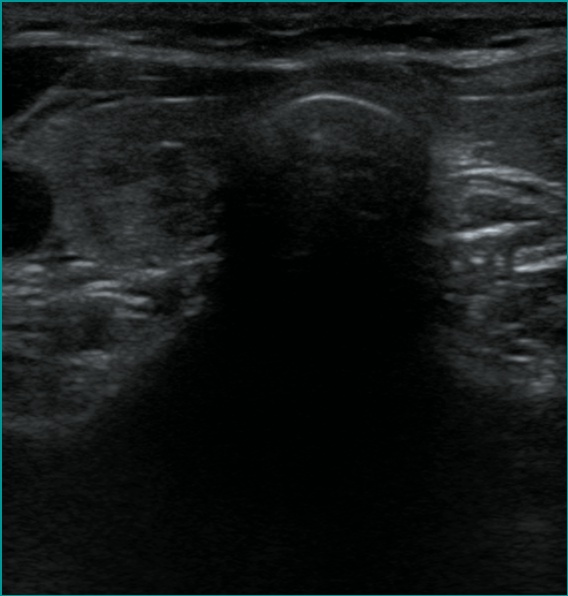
Ultrasound of the thyroid and neck.
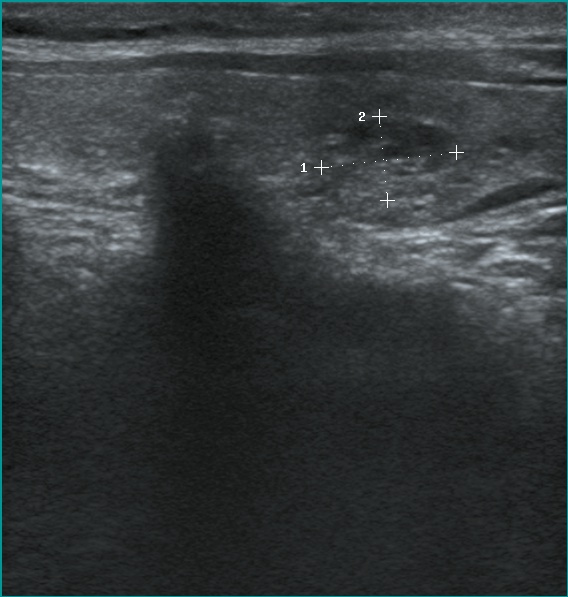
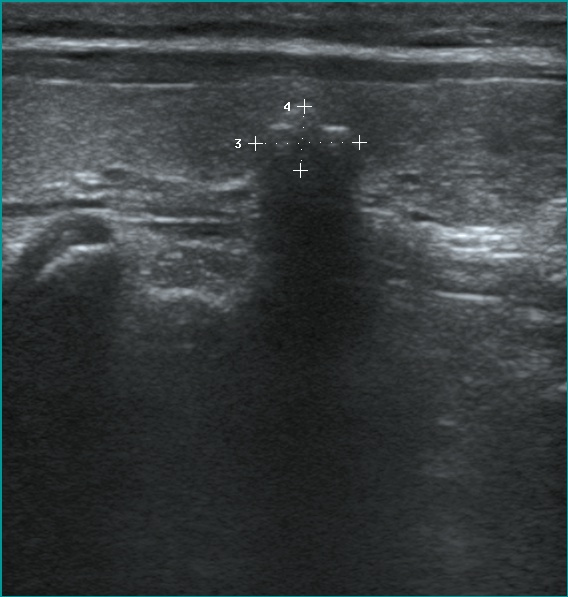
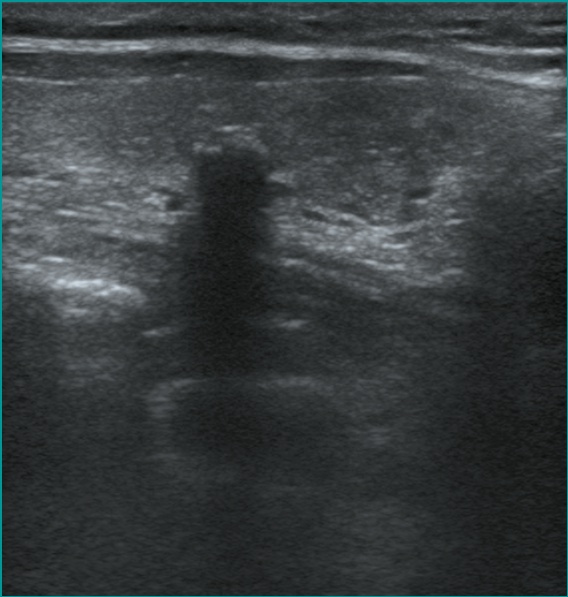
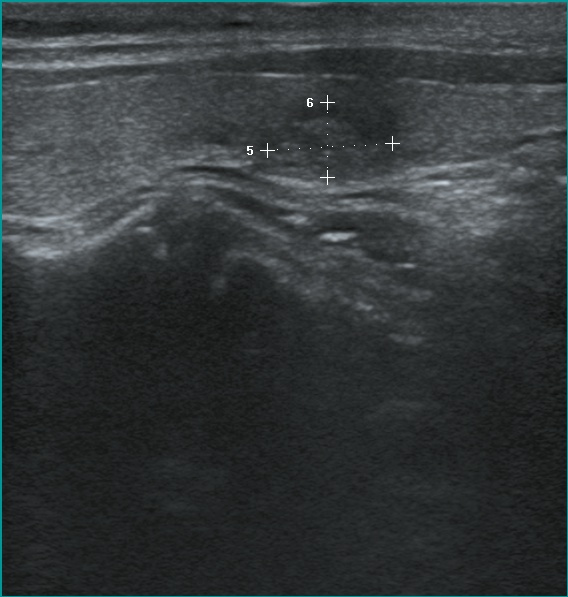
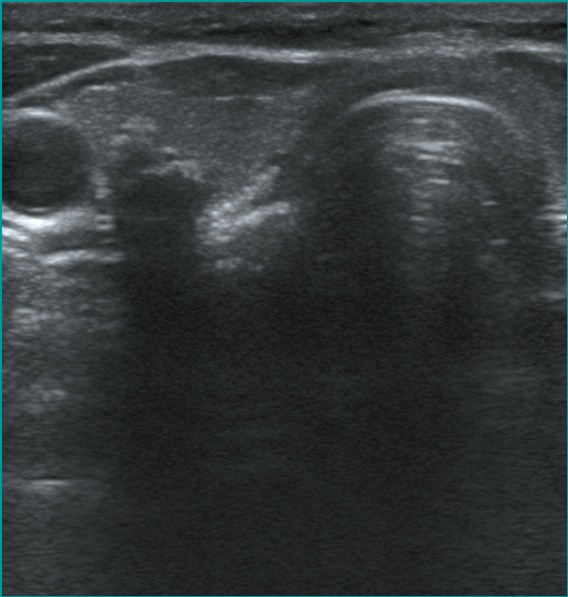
Grey-scale: all images. Transverse: images 1 and 6. Calipers are placed on images 2, 3 and 5.
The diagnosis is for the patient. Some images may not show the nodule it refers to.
The thyroid tissue removed at surgery was malignant on histology.